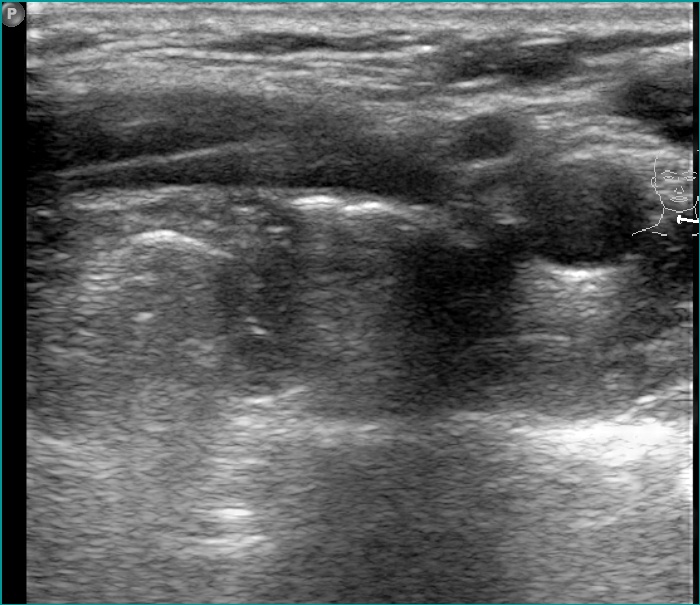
Thyroid sonography.
Image 1: B-mode, longitudinal.
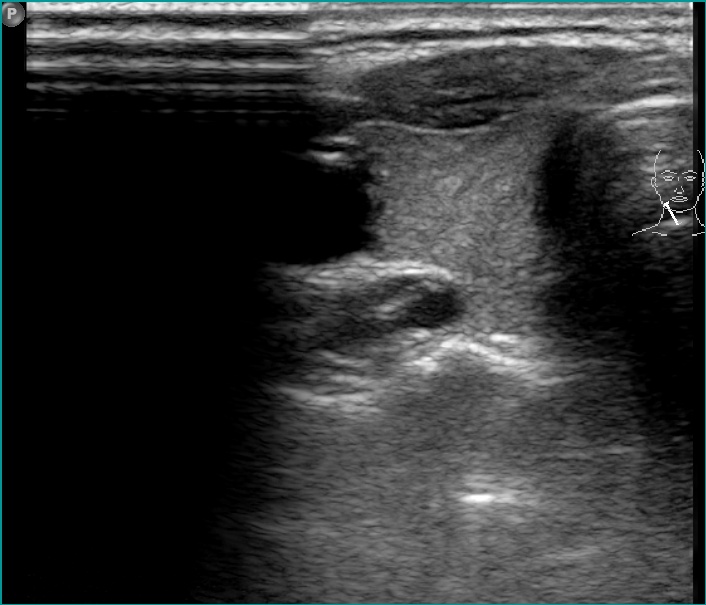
Image 2: B-mode.
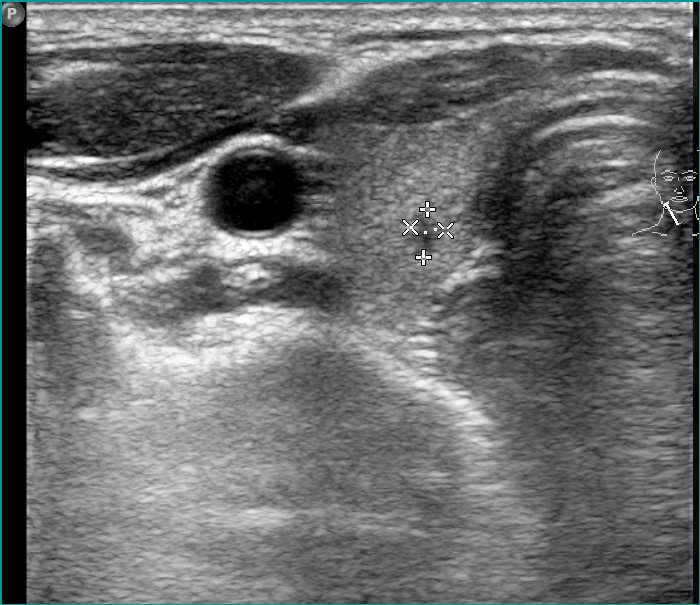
Image 3: B-mode, calipers placed.
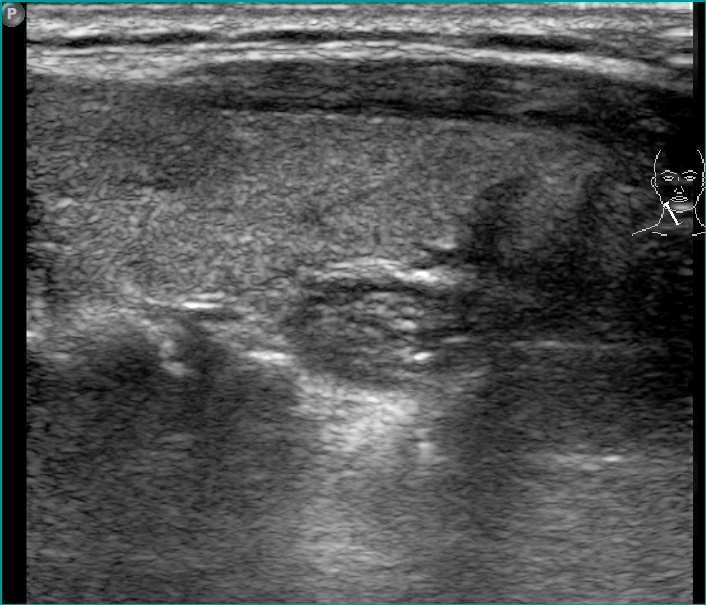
Image 4: B-mode.
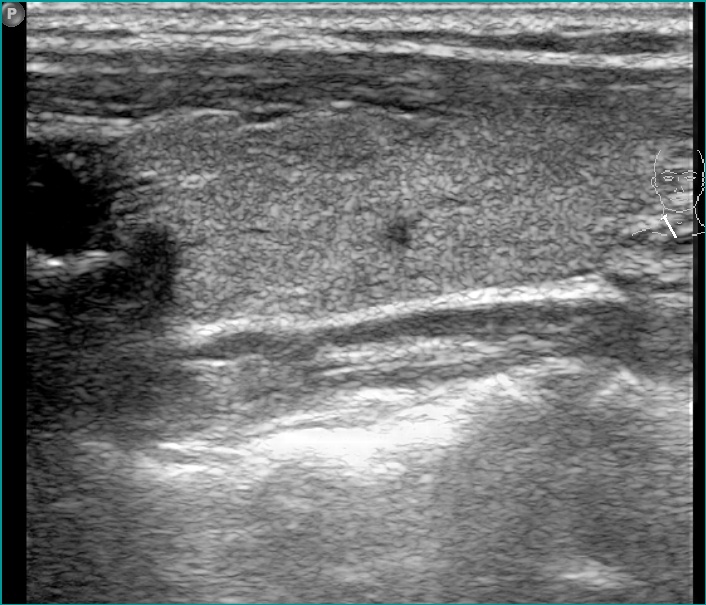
Image 5: B-mode, longitudinal.
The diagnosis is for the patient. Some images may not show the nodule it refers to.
Pathology outcome: malignant.